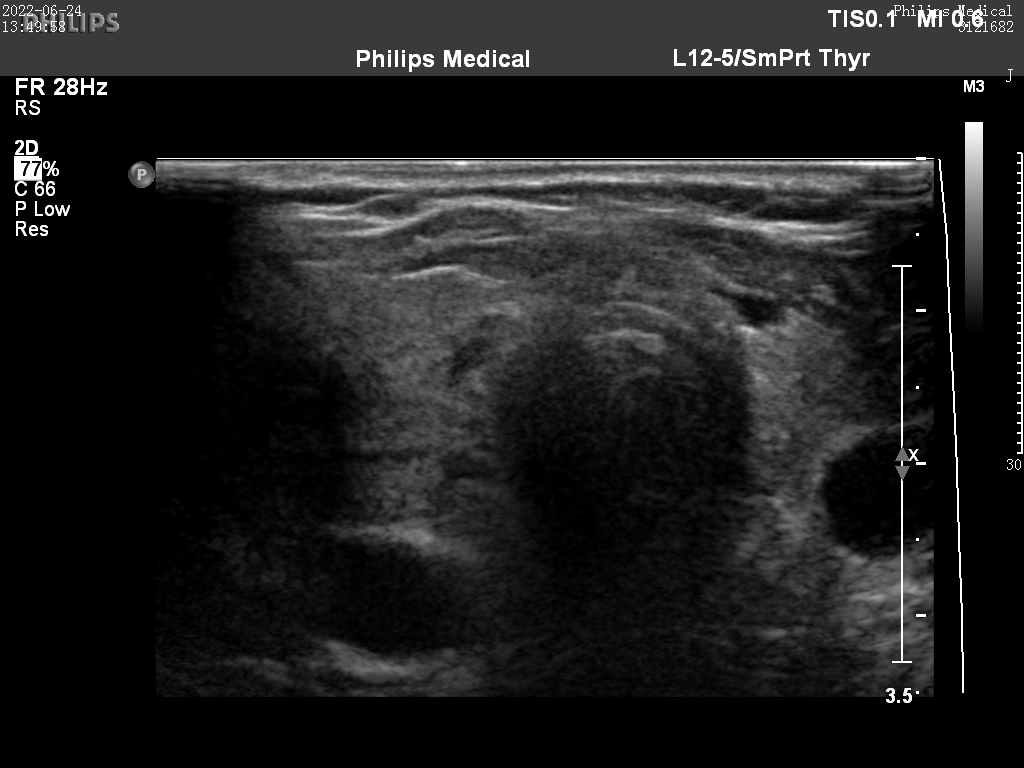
Thyroid and neck sonography.
Image 1: Grey-scale, transverse.
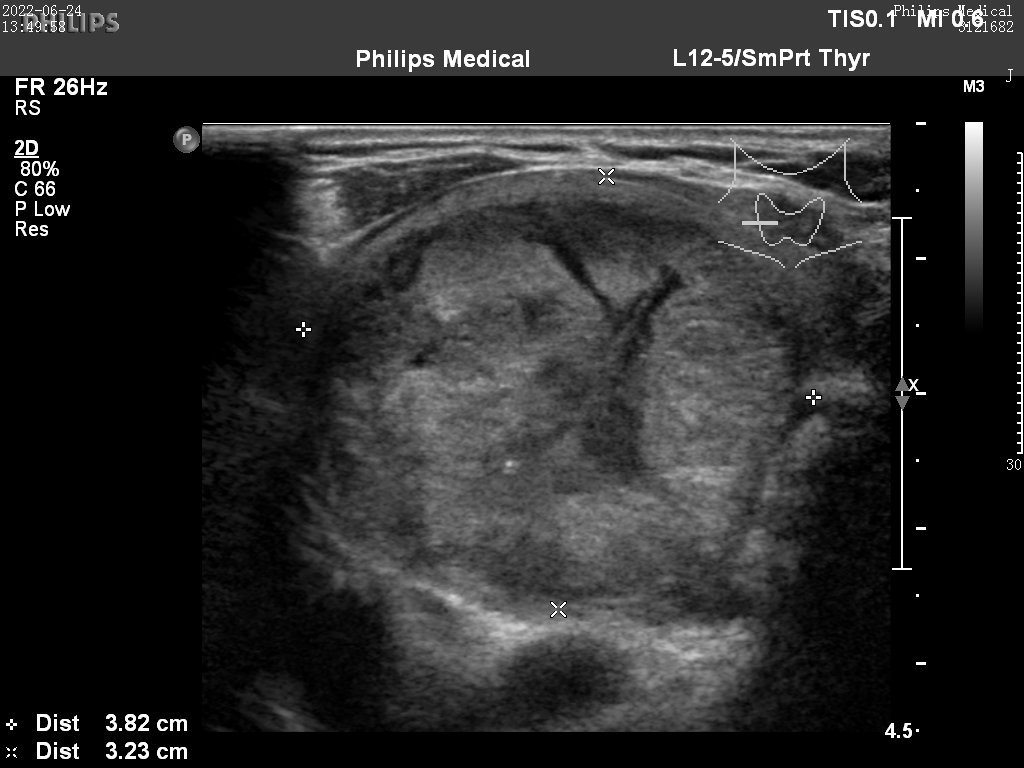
Image 2: Grey-scale, transverse, calipers placed.
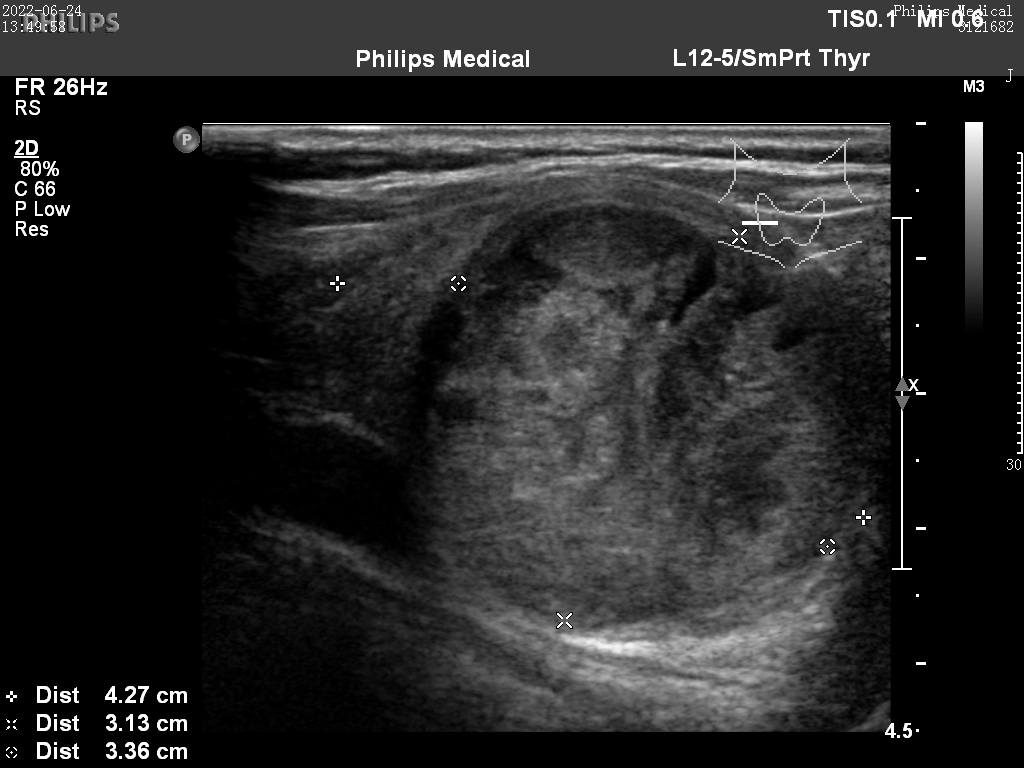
Image 3: Grey-scale, calipers placed.
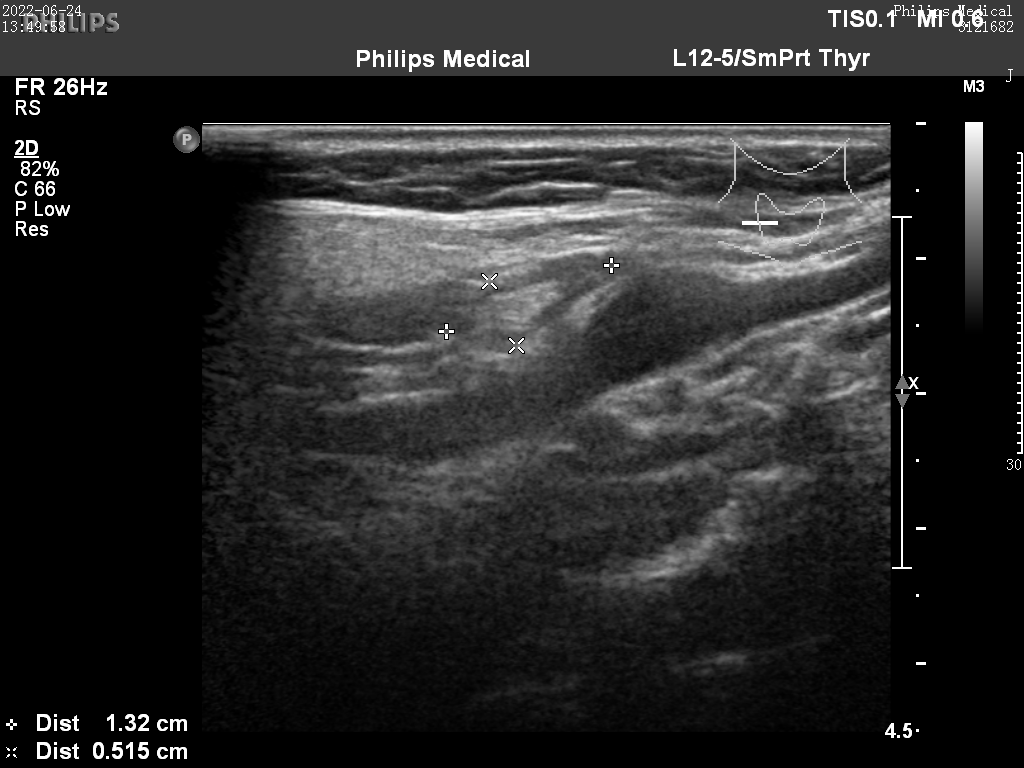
Image 4: Grey-scale, calipers placed.
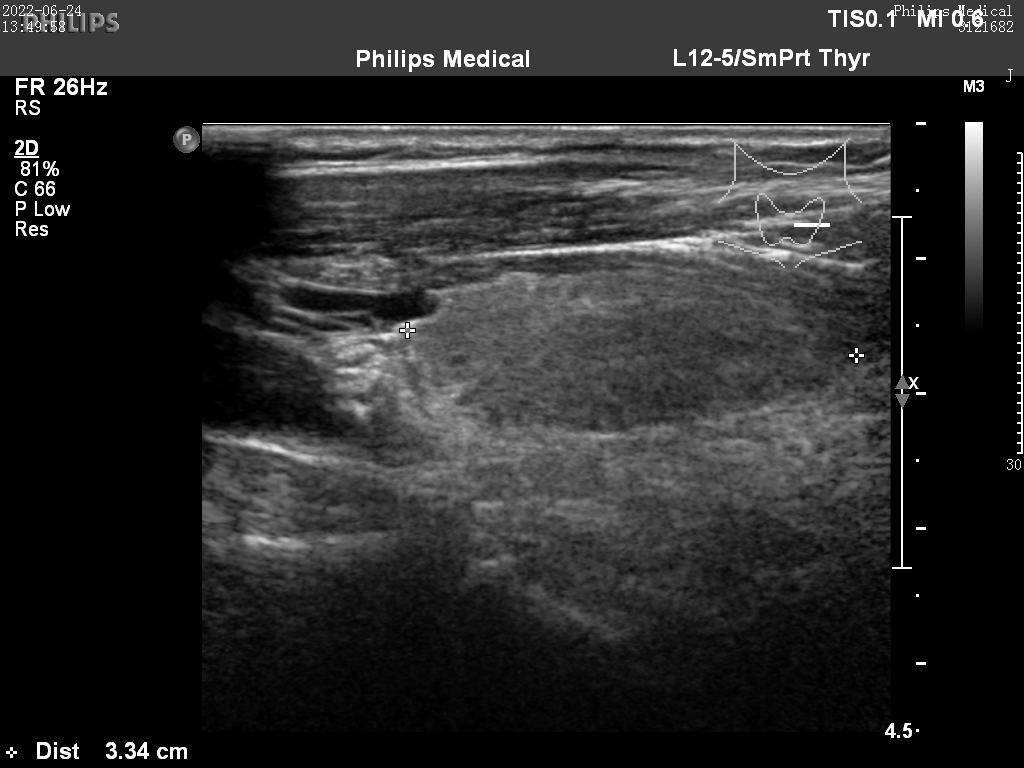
Image 5: Grey-scale, calipers placed.
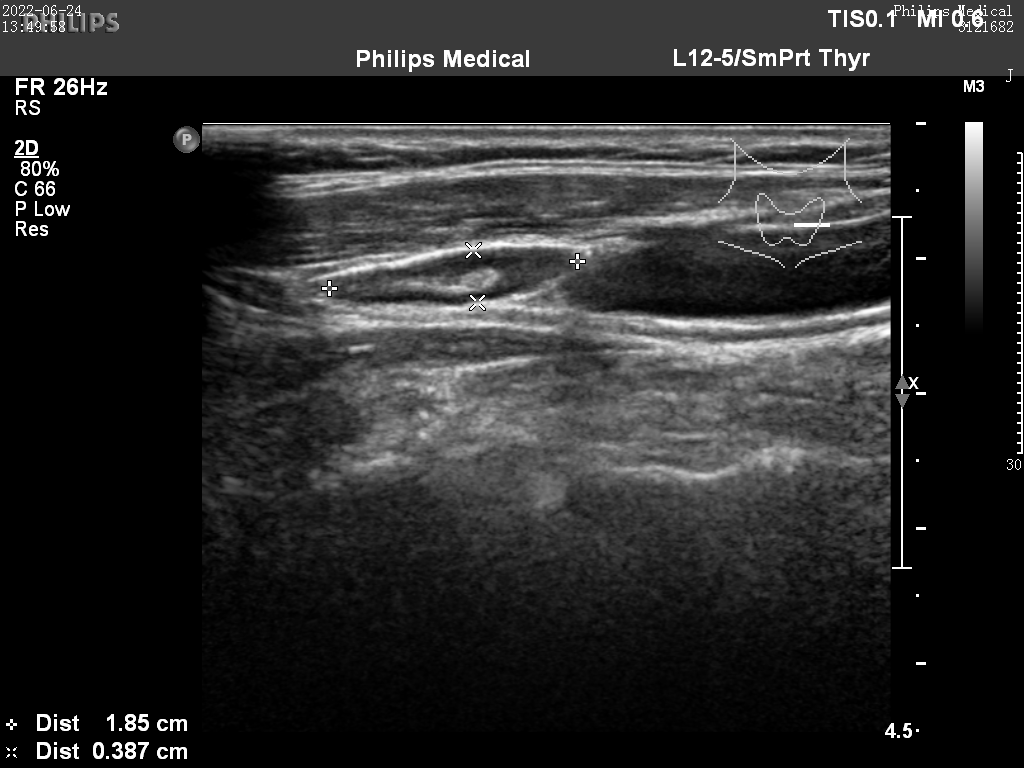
Image 6: Grey-scale, calipers placed.
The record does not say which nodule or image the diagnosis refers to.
Surgical histology: malignant.